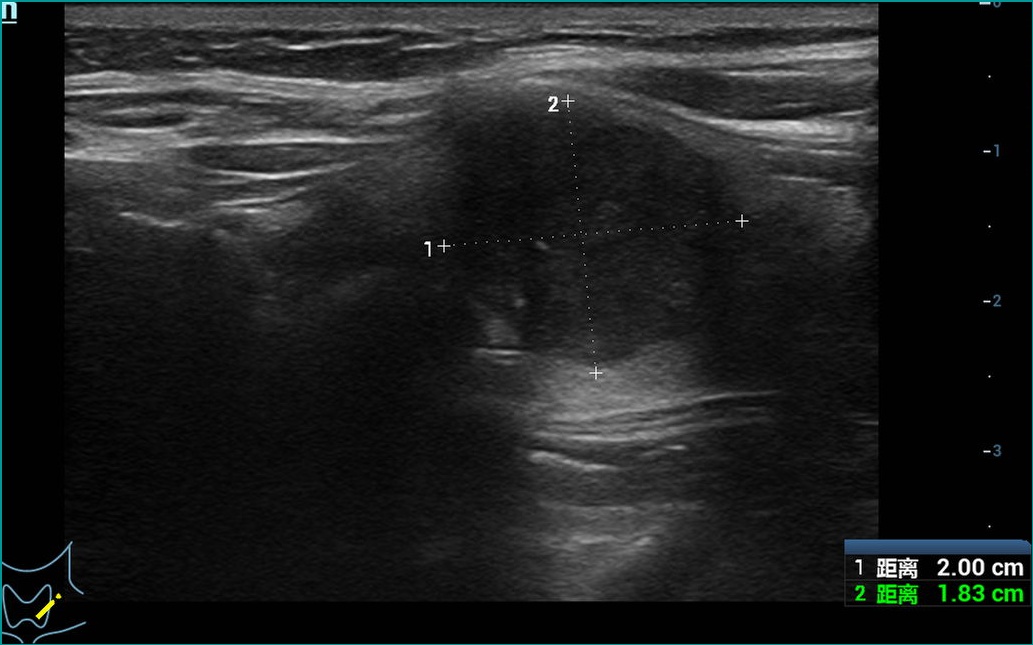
Ultrasound of the thyroid and neck.
Image 1: B-mode, calipers placed.
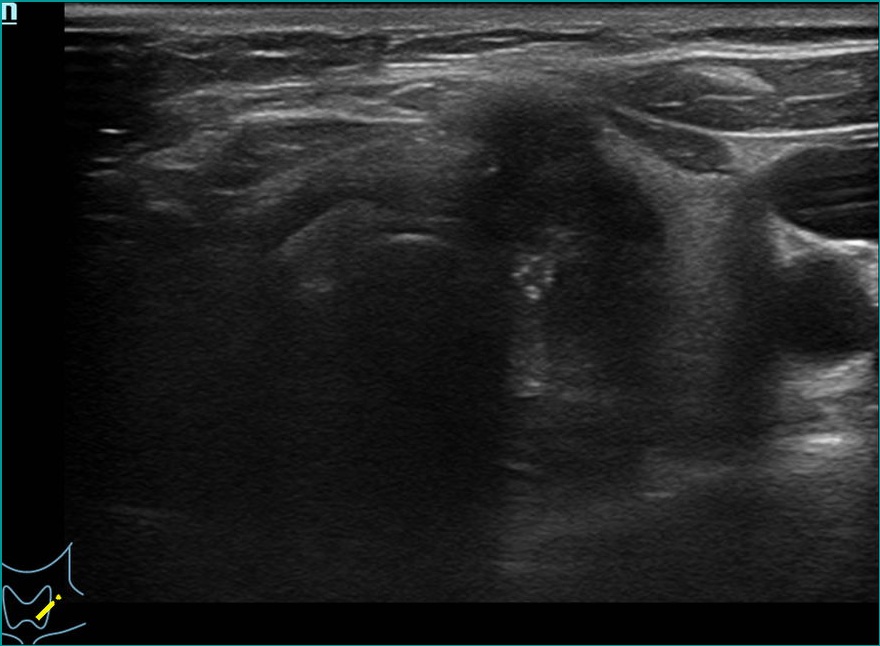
Image 2: B-mode.
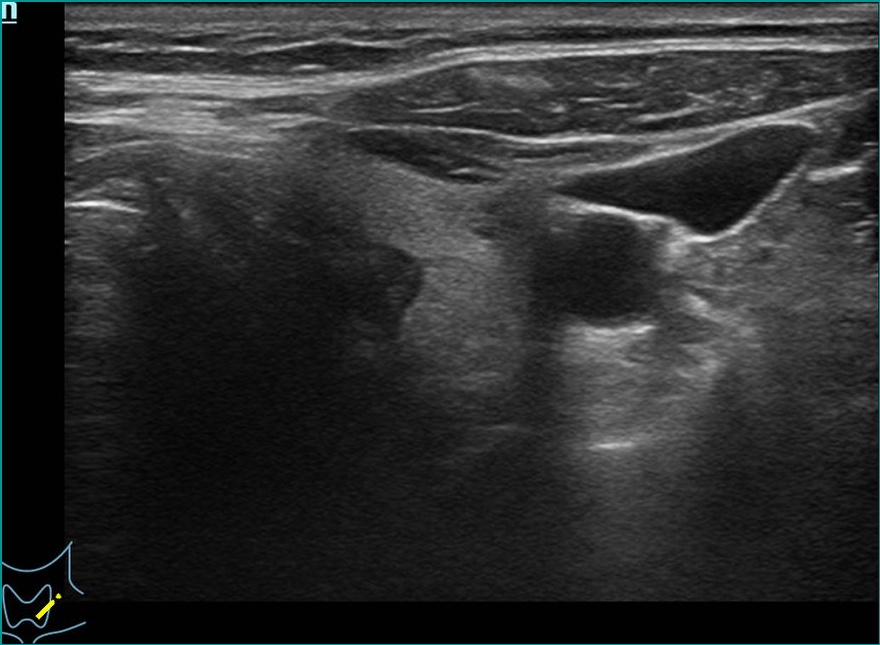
Image 3: B-mode.
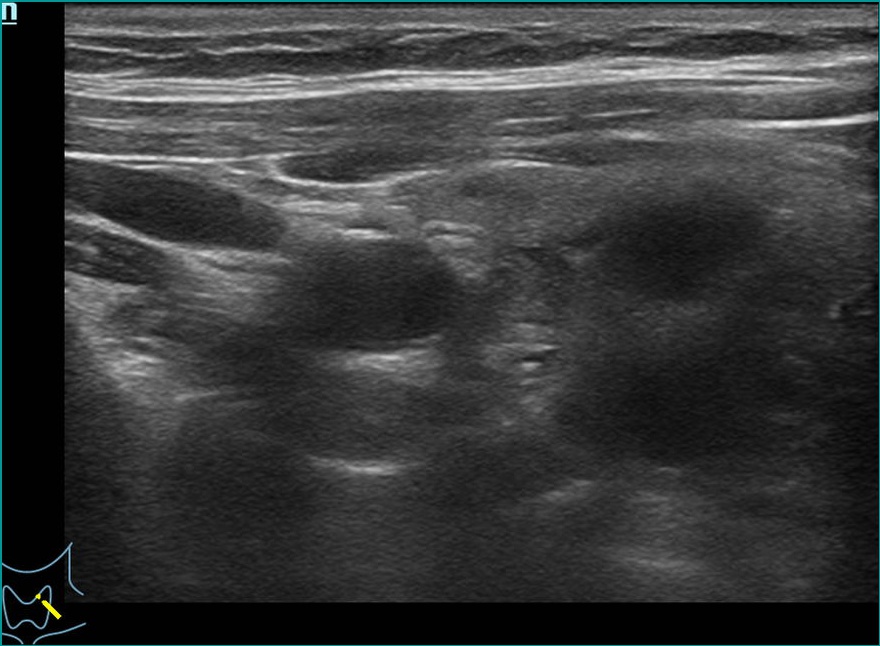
Image 4: B-mode.
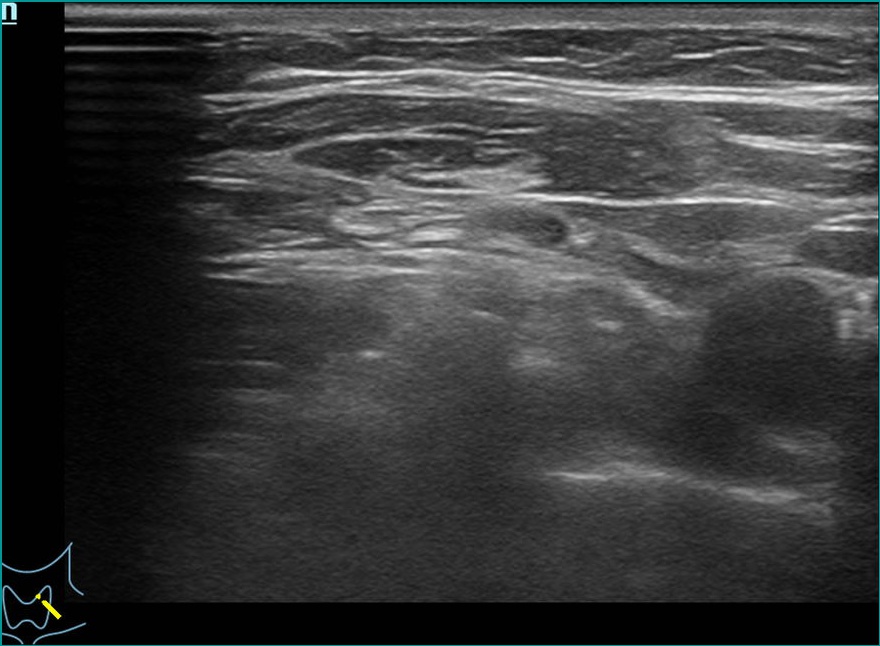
Image 5: B-mode.
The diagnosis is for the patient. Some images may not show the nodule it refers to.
The thyroid tissue removed at surgery was malignant on histology.